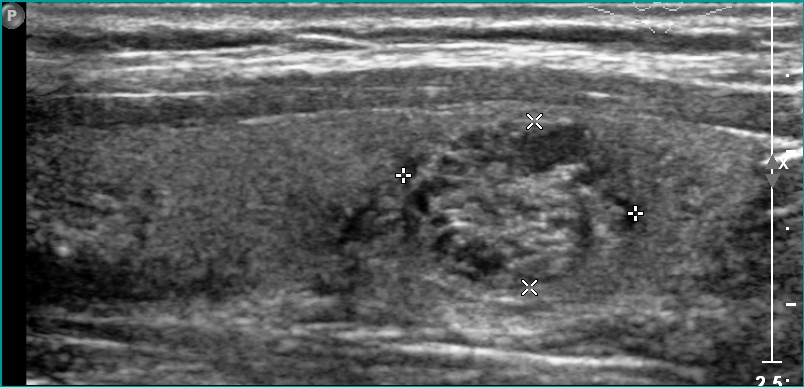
Ultrasound of the thyroid and neck.
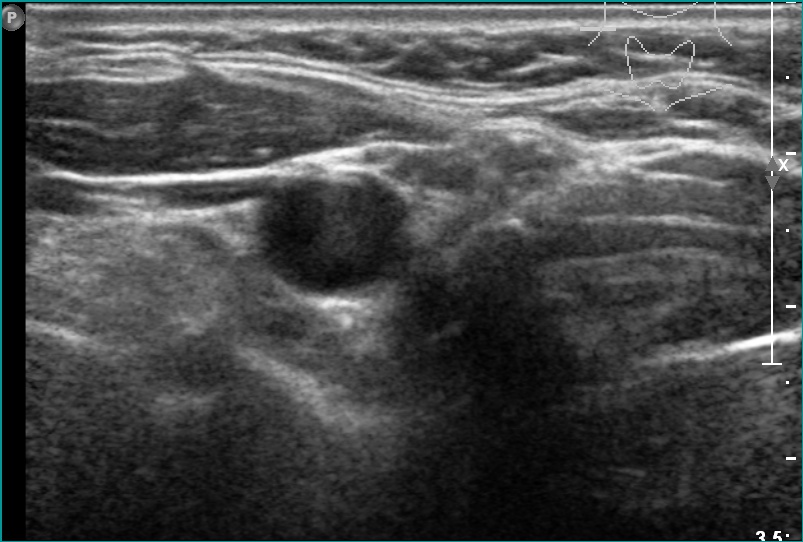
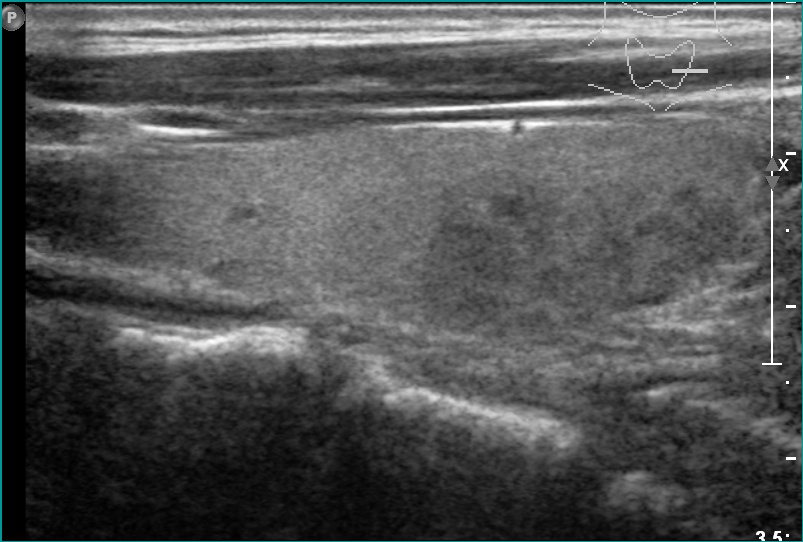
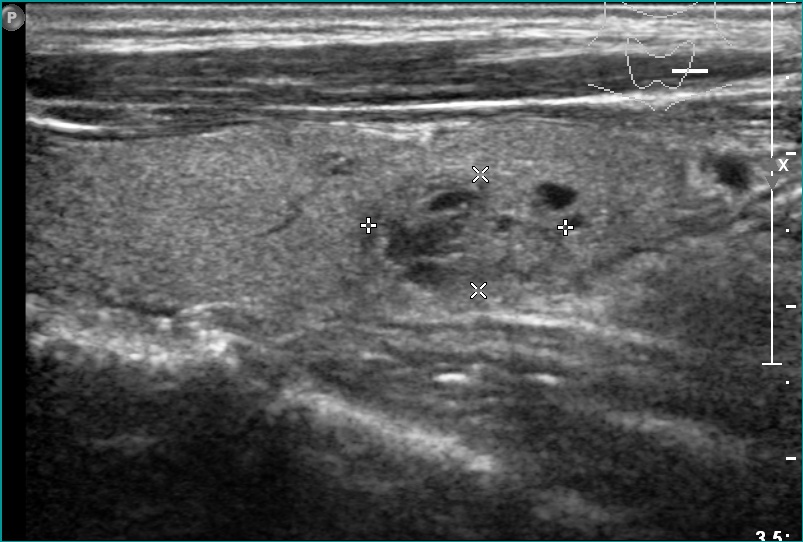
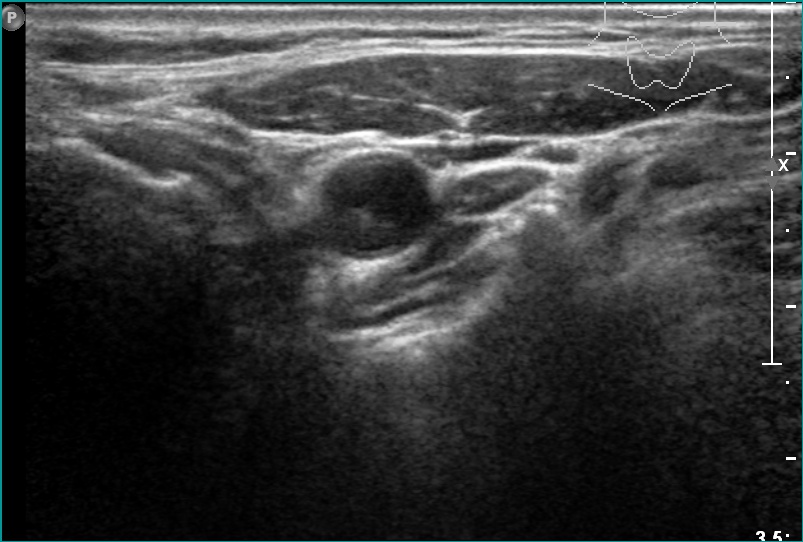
B-mode: all images. Longitudinal: image 1. Calipers on images 1 and 4.
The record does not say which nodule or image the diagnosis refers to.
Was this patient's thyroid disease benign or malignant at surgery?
Malignant.